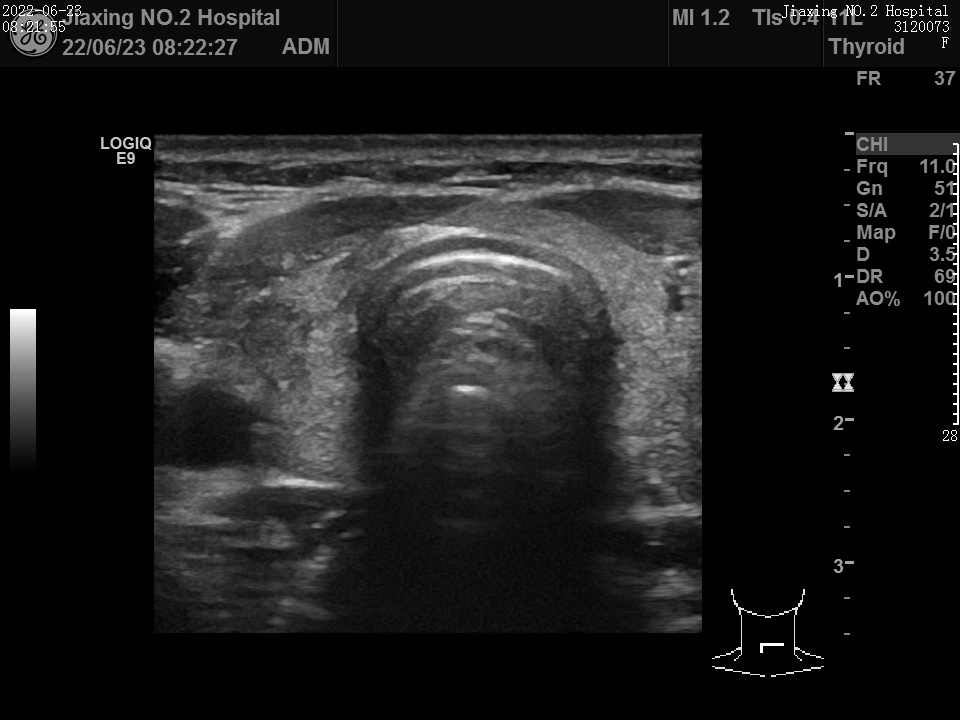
Ultrasound of the thyroid gland.
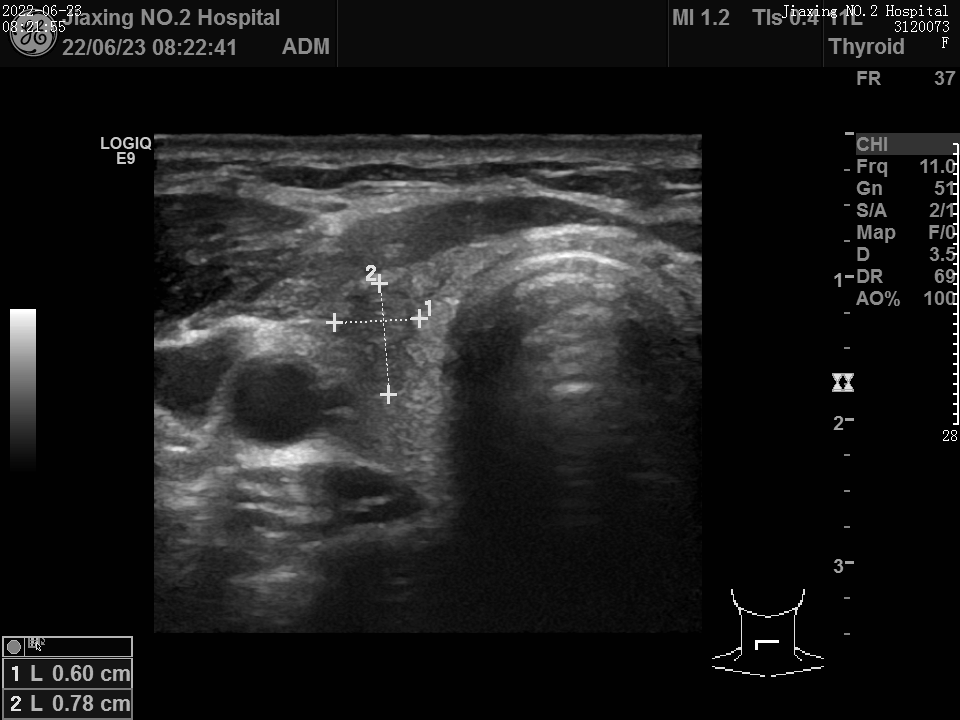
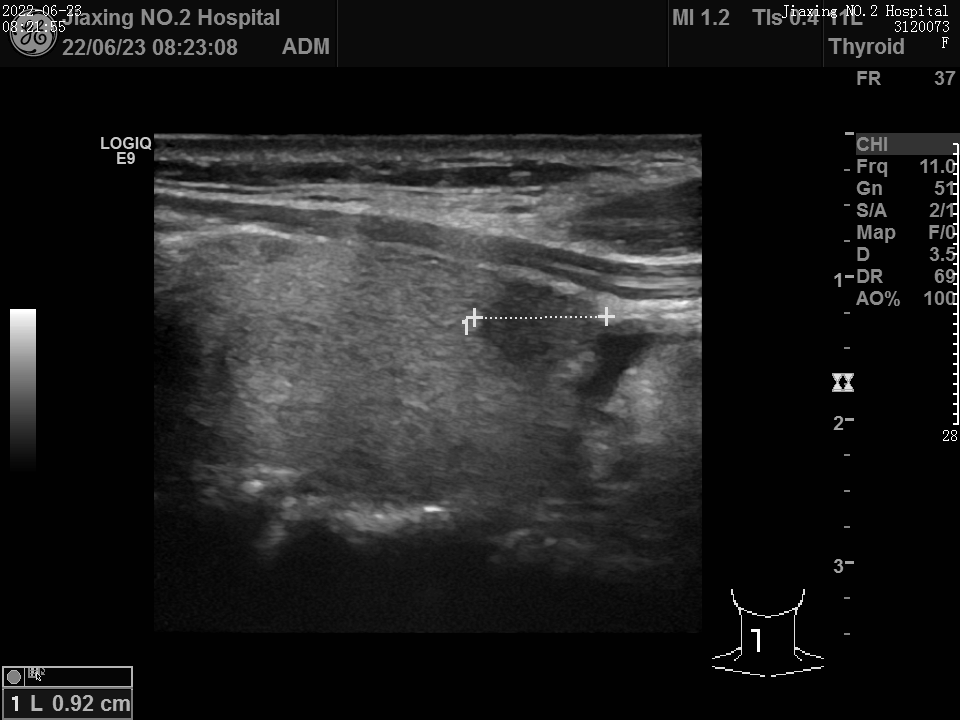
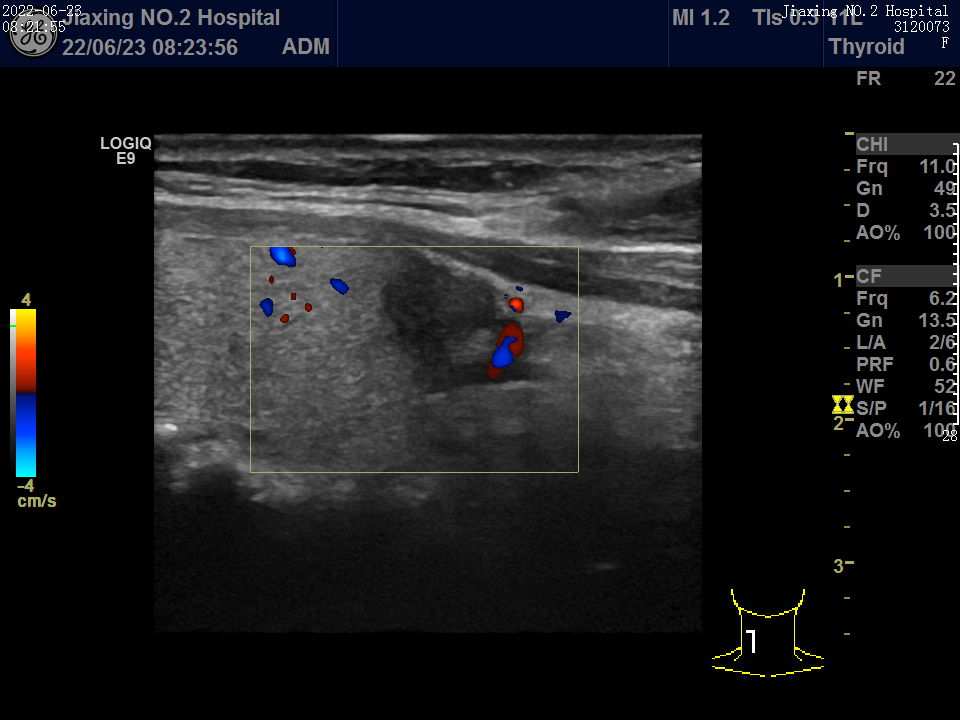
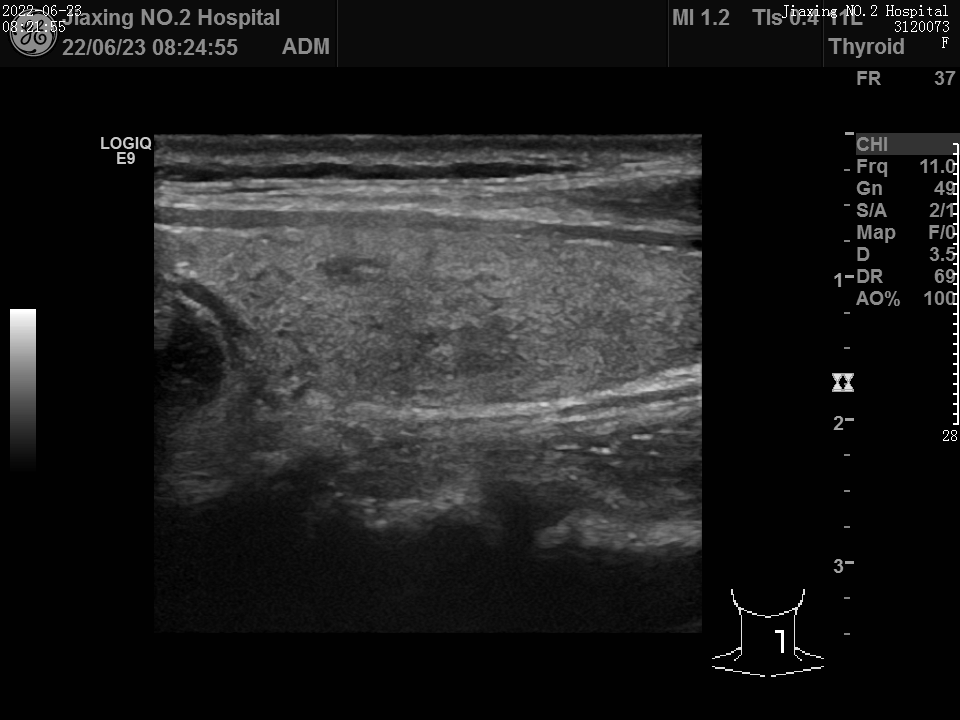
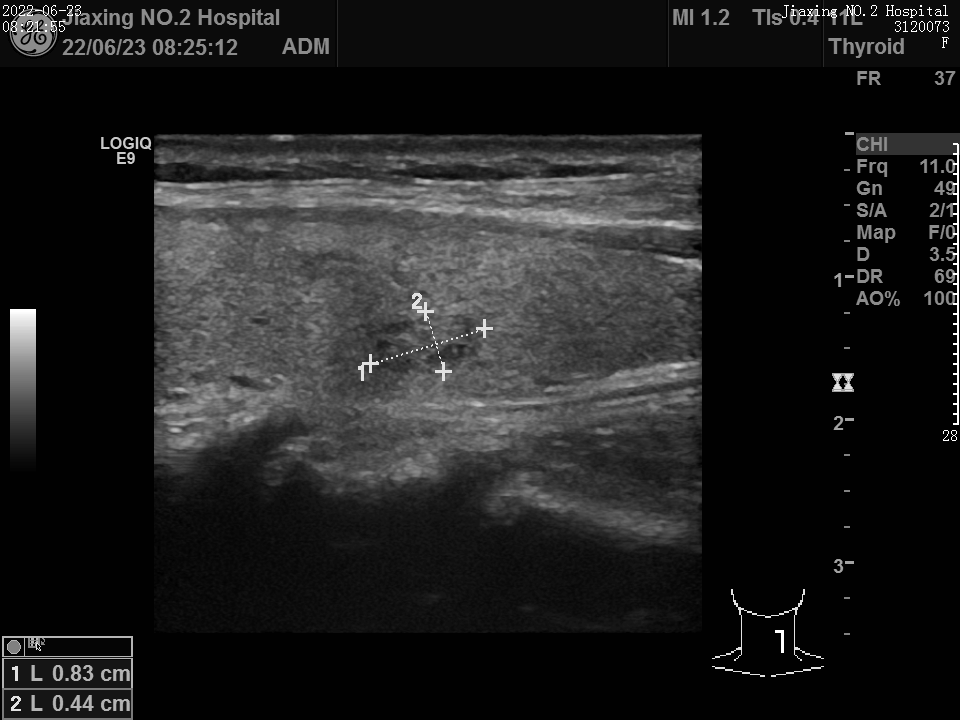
B-mode: images 1, 2, 3, 5 and 6. Colour Doppler: image 4. Transverse: images 1 and 2. Longitudinal: images 3, 4, 5 and 6. Calipers are placed on images 2, 3 and 6.
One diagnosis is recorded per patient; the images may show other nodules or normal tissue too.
Histology (surgical specimen): malignant.